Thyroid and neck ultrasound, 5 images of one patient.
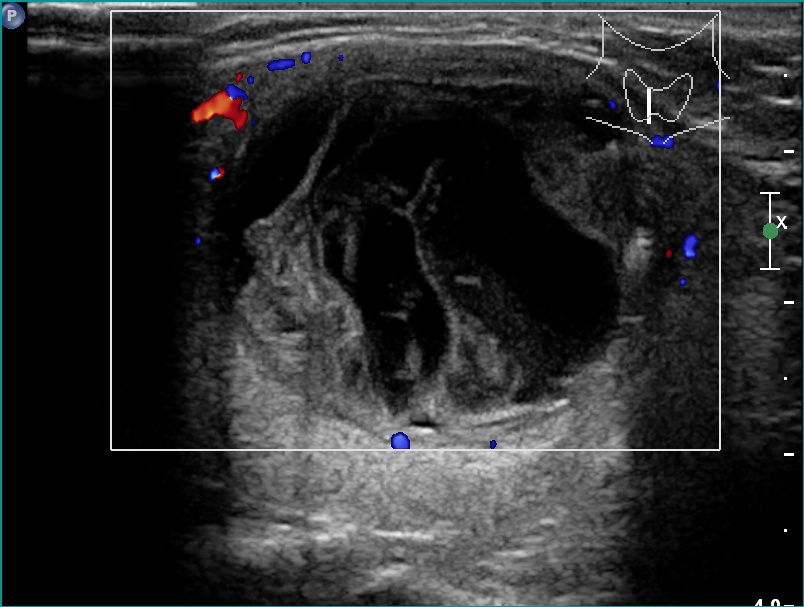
Image 1: Colour flow Doppler, longitudinal.
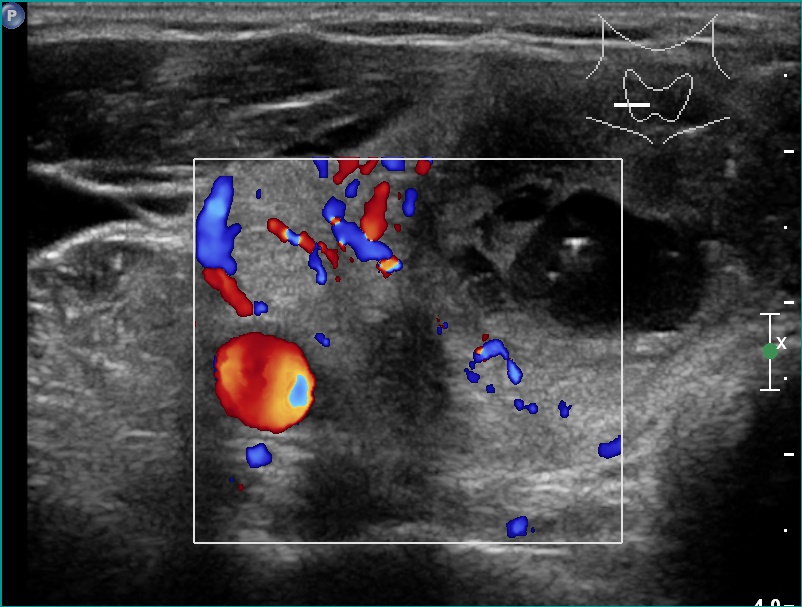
Image 2: Colour flow Doppler, transverse.
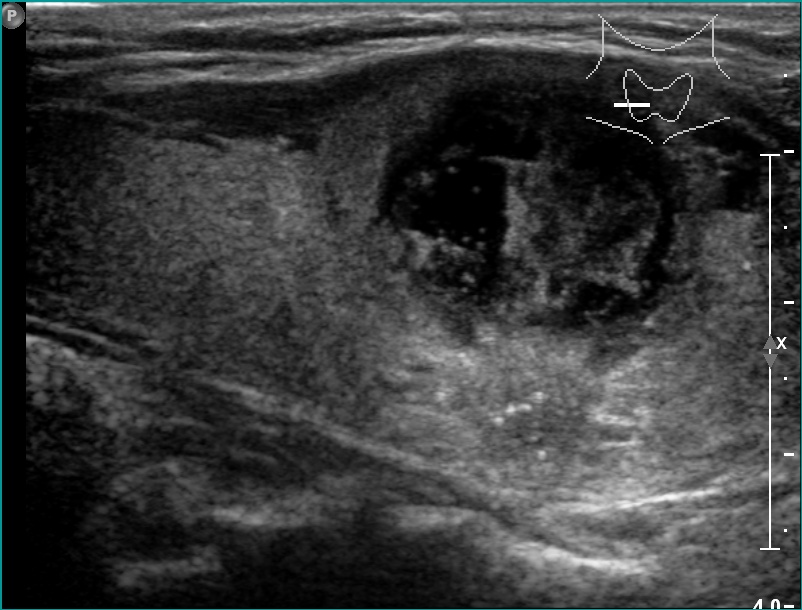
Image 3: B-mode, transverse.
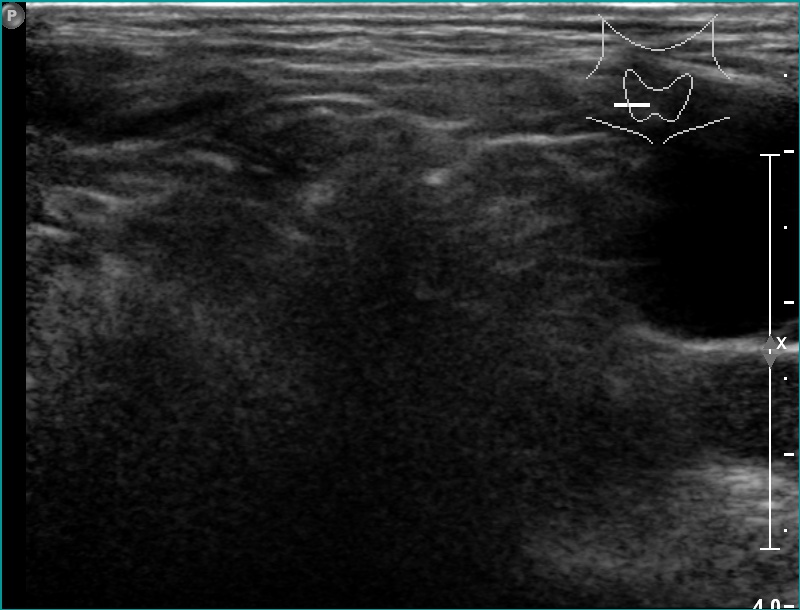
Image 4: B-mode.
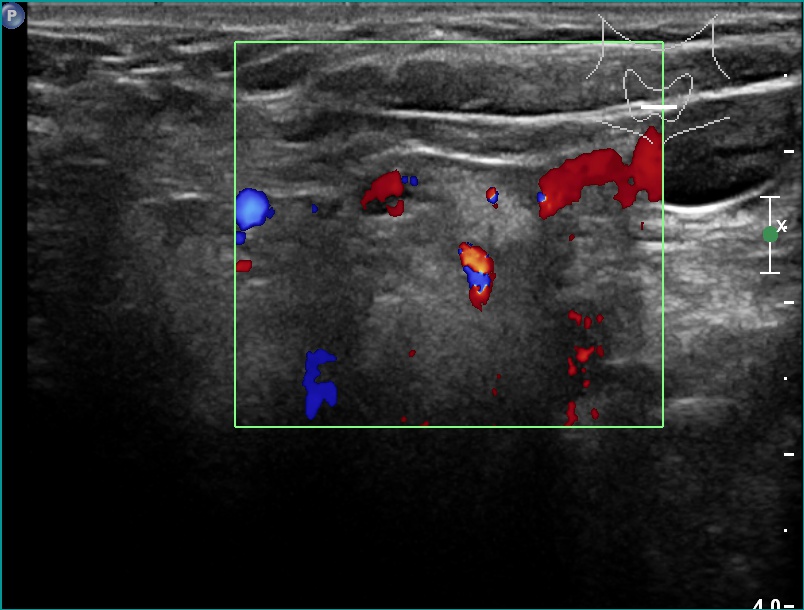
Image 5: Colour flow Doppler.
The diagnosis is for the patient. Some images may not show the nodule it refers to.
Final histological diagnosis after thyroidectomy: benign.